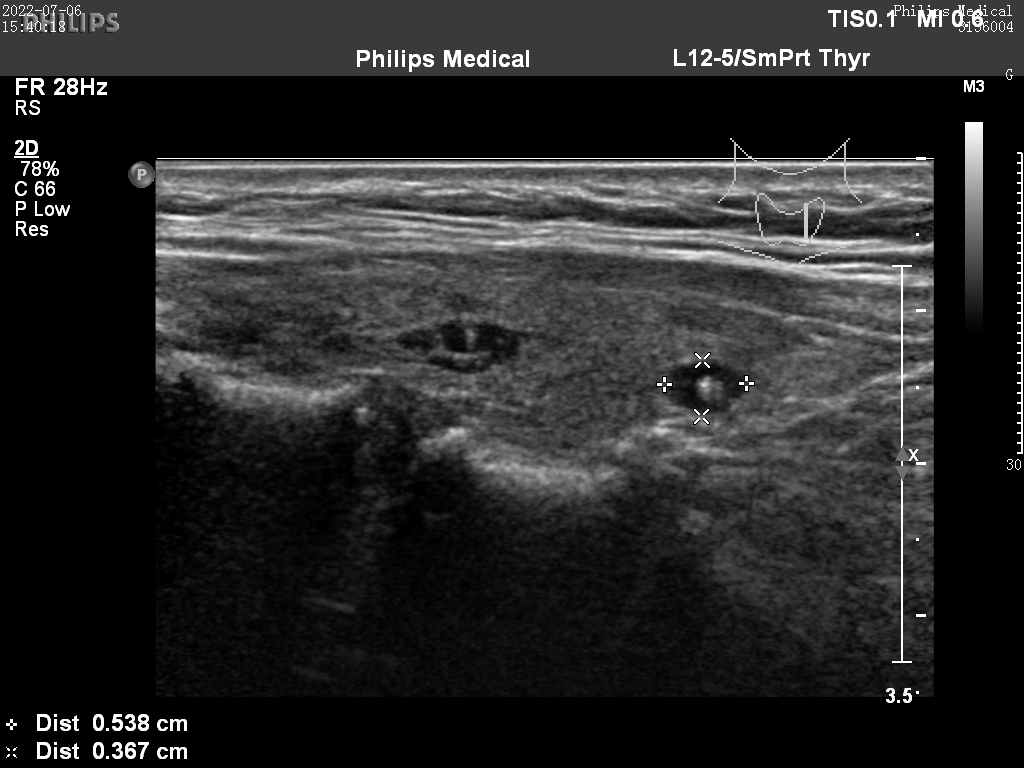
Thyroid ultrasound examination, with neck views.
Image 1: B-mode, with calipers.
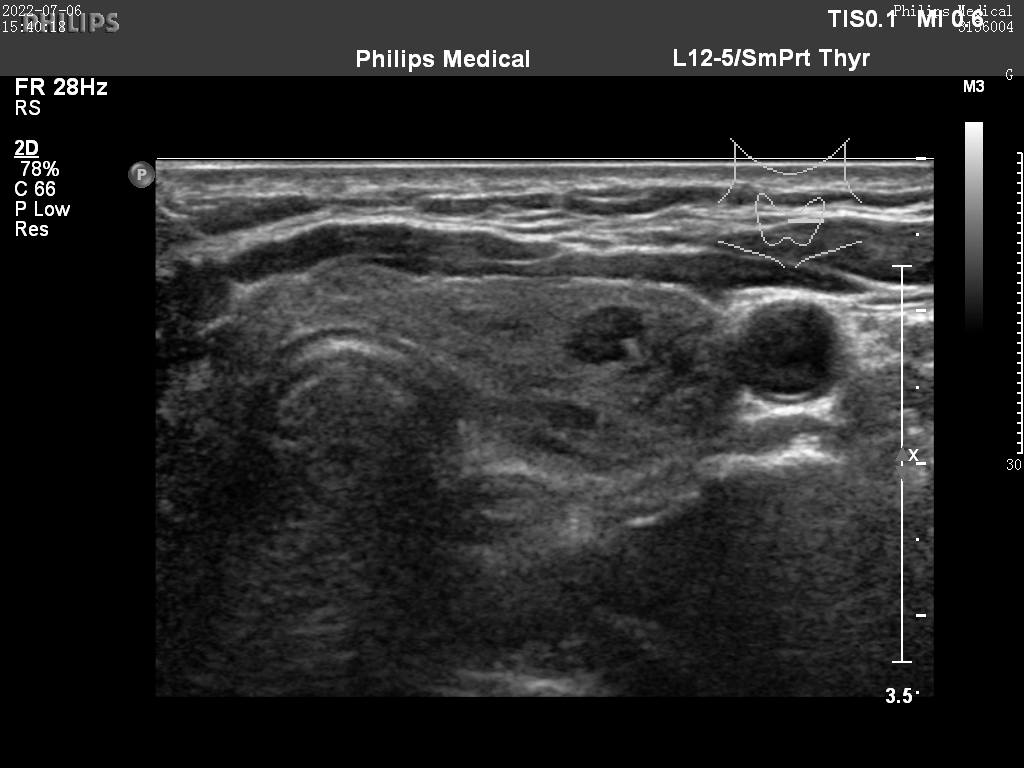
Image 2: B-mode, transverse.
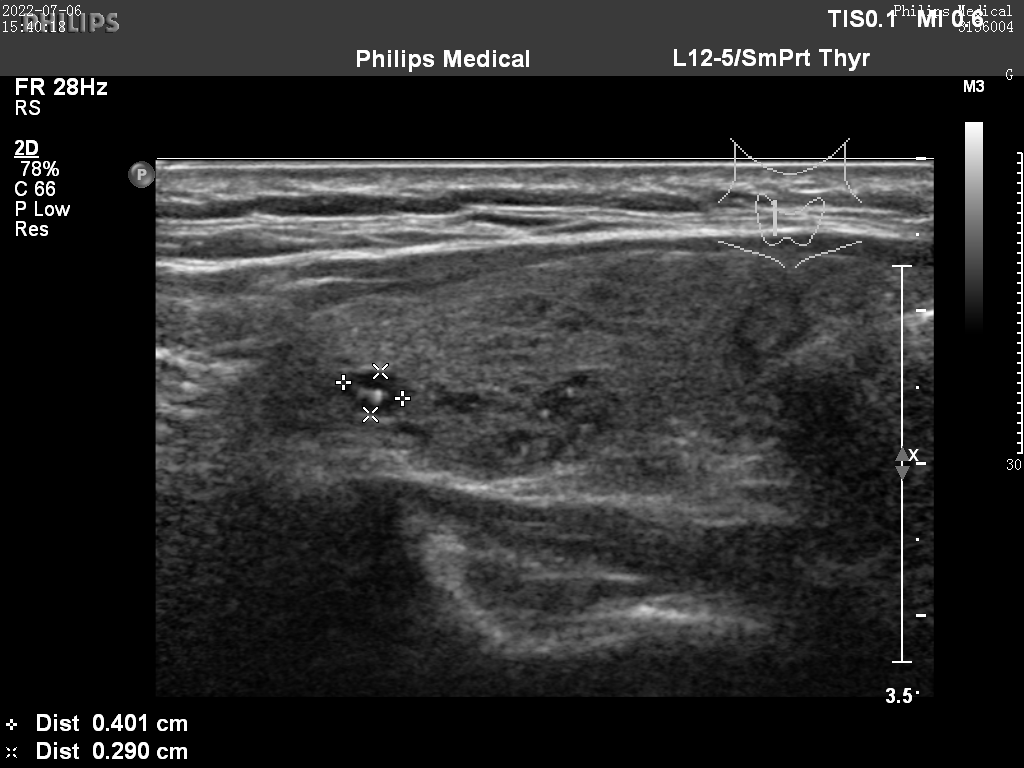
Image 3: B-mode, with calipers.
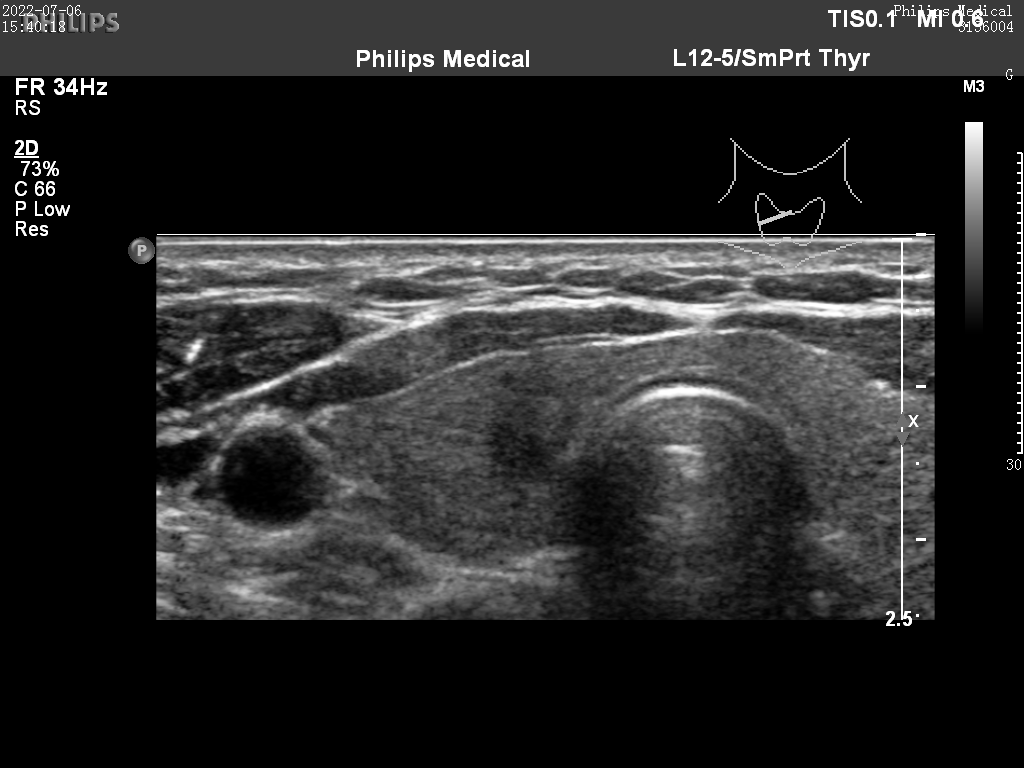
Image 4: B-mode, transverse.
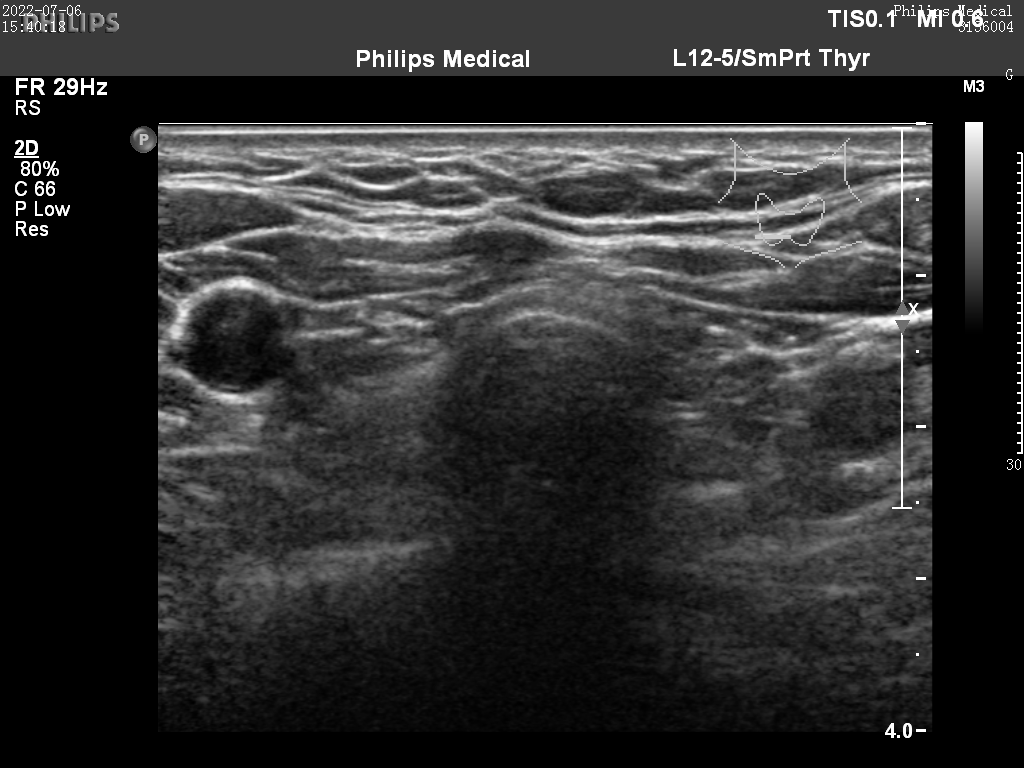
Image 5: B-mode.
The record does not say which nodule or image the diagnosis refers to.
Postoperative pathology: malignant.